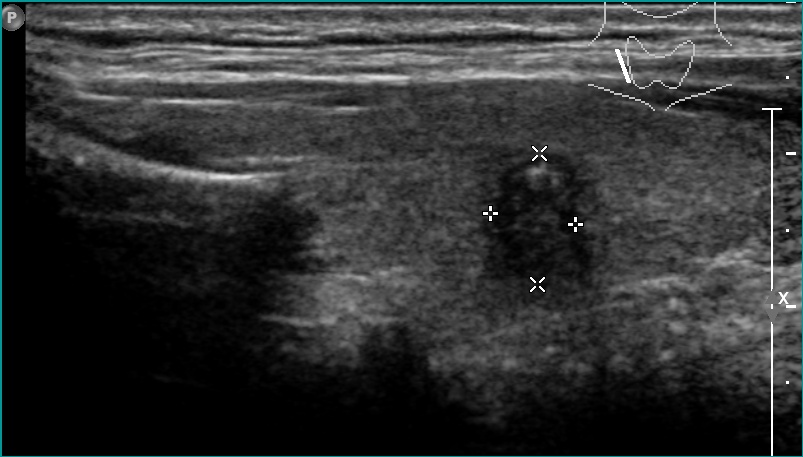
Thyroid sonography.
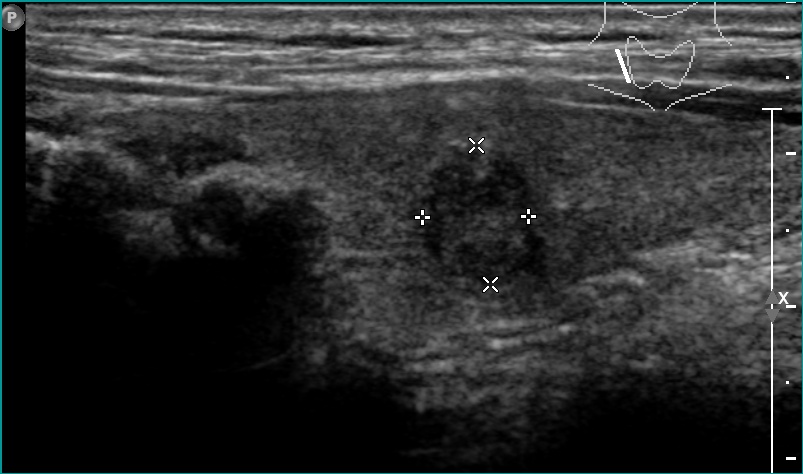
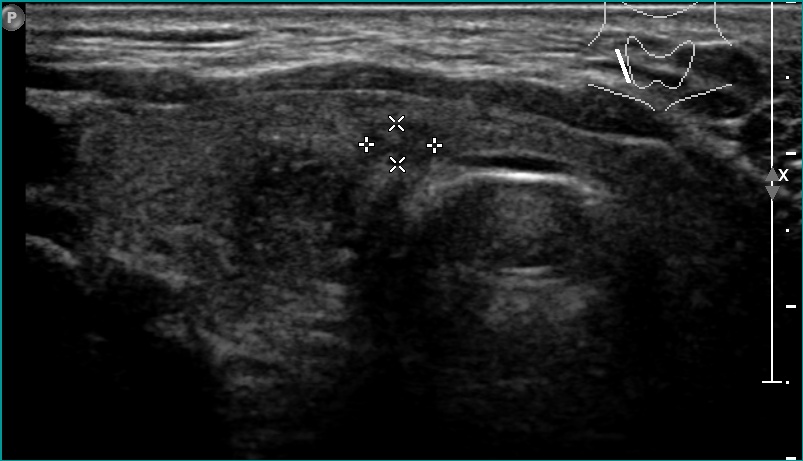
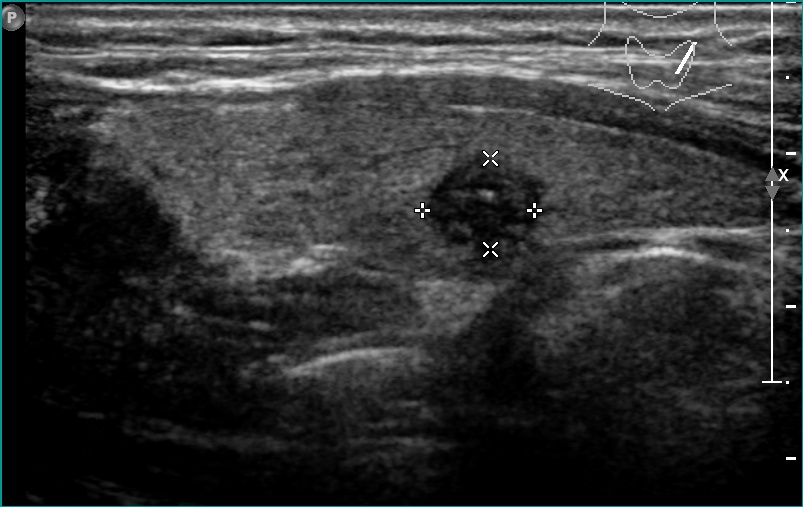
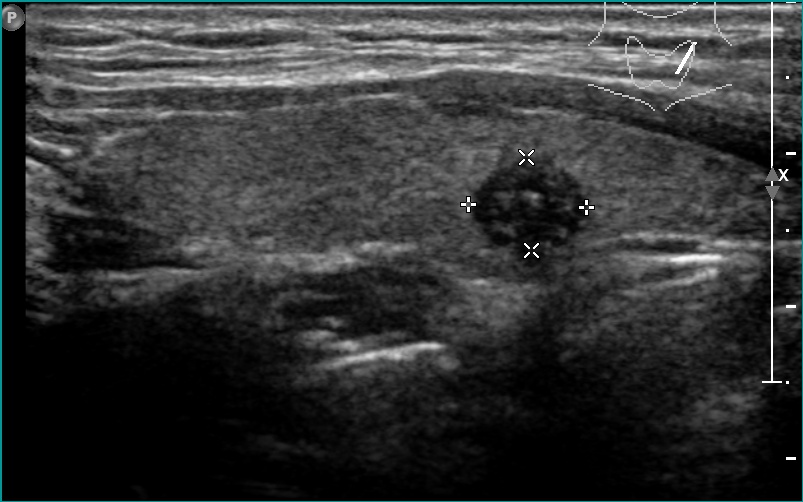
Grey-scale: all images. Longitudinal: images 1 and 5. Calipers on all images.
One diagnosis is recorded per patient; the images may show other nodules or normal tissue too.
Surgical histology: malignant.